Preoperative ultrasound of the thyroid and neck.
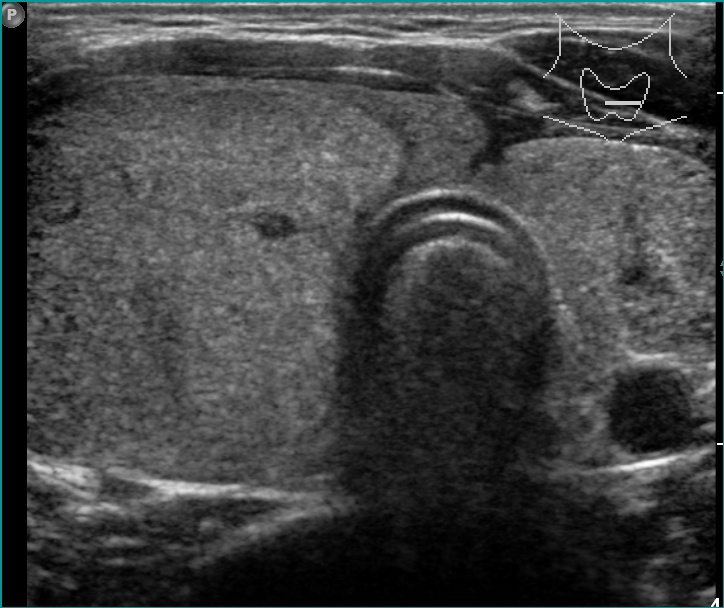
Image 1: B-mode, transverse.
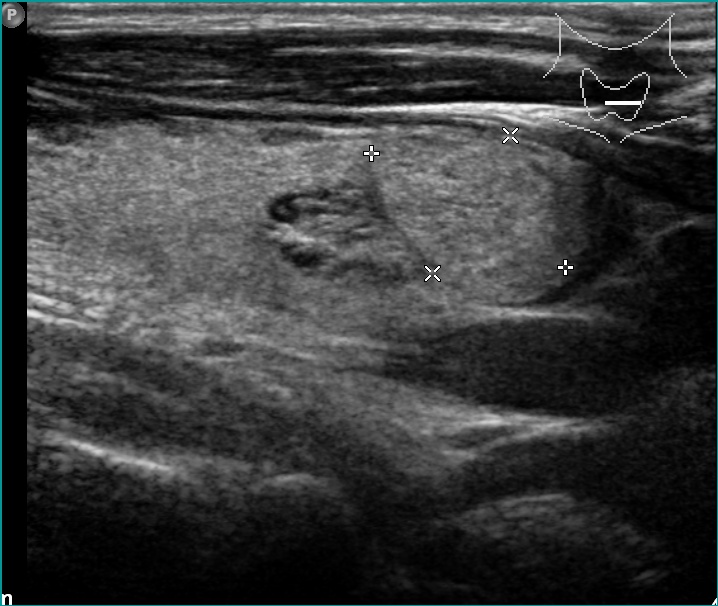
Image 2: B-mode, calipers placed.
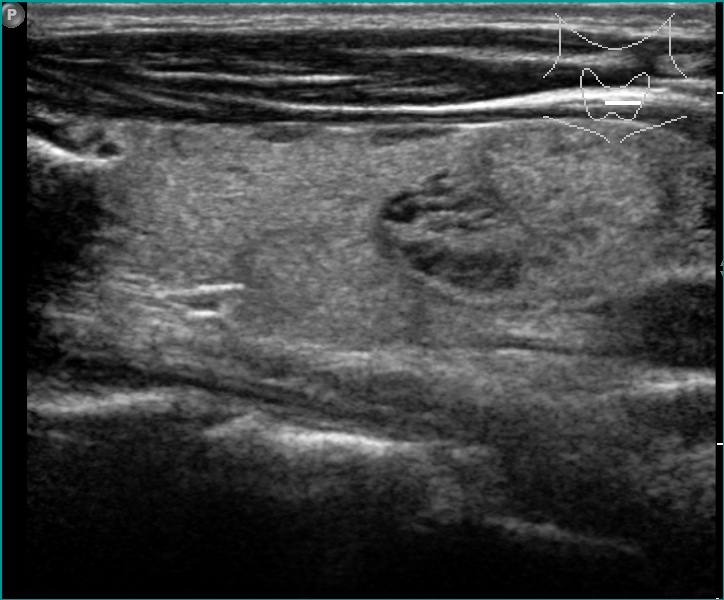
Image 3: B-mode.
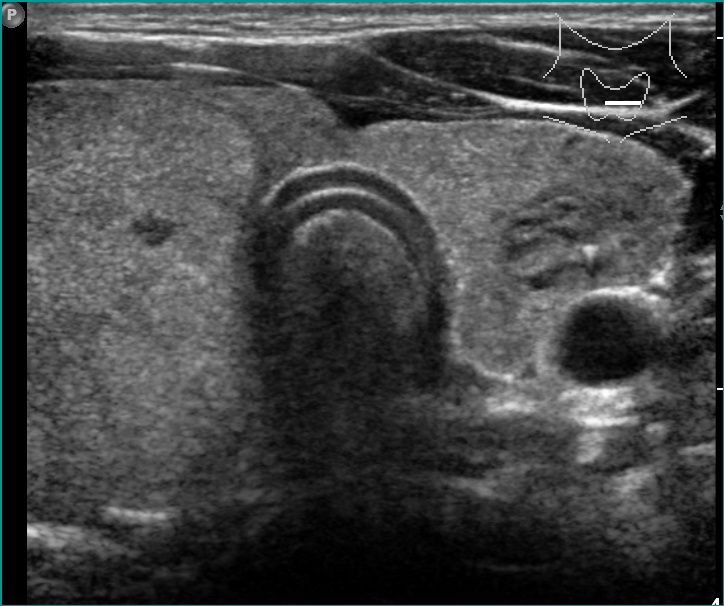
Image 4: B-mode, transverse.
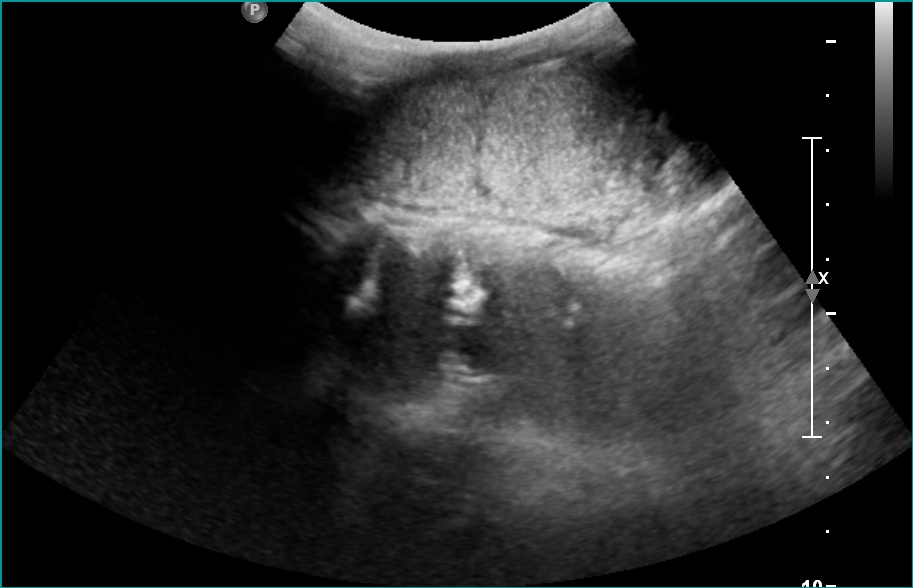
Image 5: B-mode.
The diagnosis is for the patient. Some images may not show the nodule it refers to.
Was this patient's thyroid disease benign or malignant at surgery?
Benign.